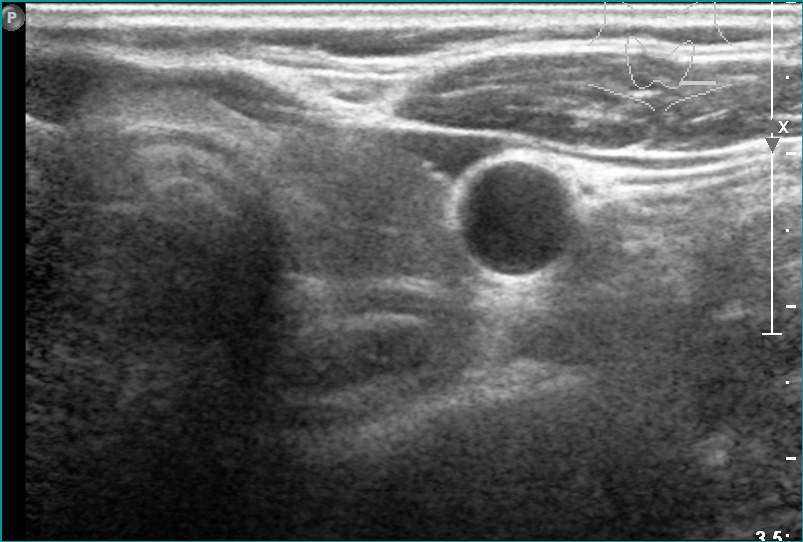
Thyroid ultrasound examination, with neck views.
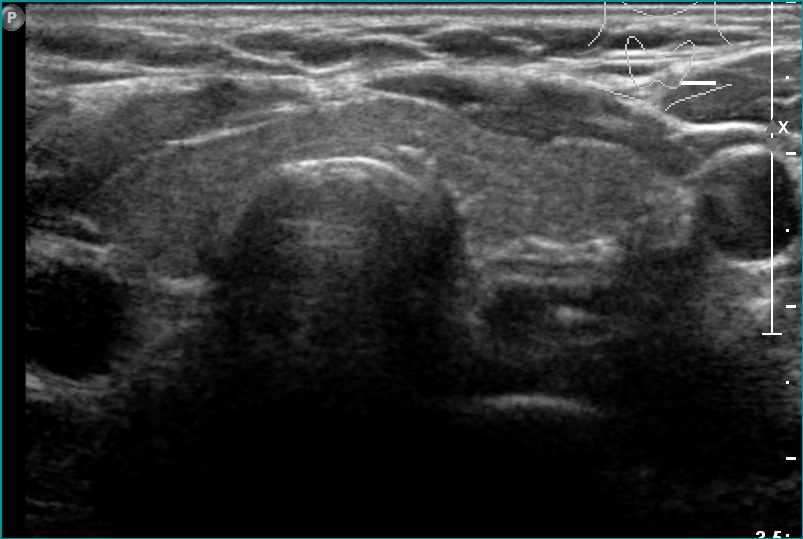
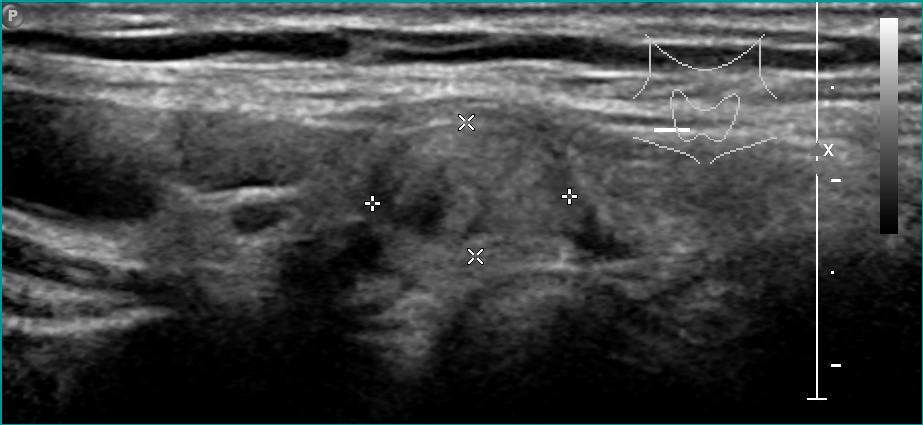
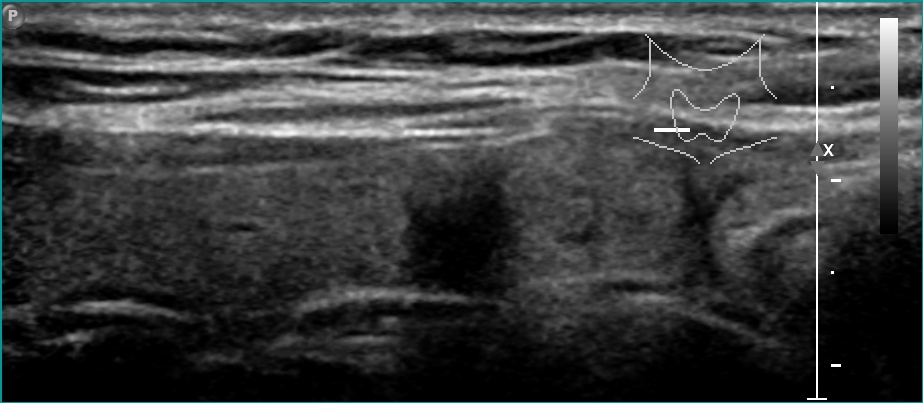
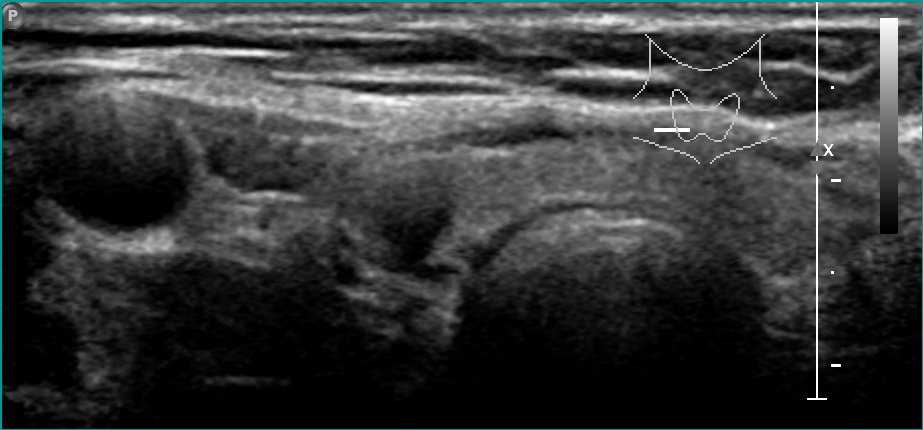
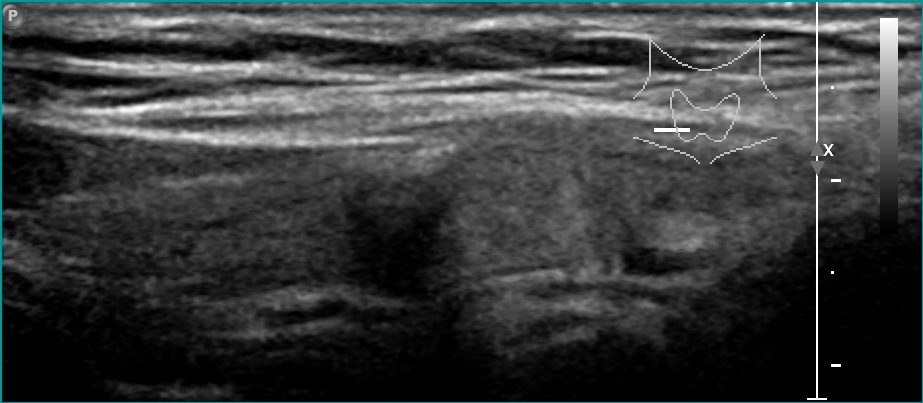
B-mode: all images. Transverse: images 1, 2, 4 and 6. Calipers are placed on image 3.
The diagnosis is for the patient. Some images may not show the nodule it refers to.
Postoperative pathology: malignant.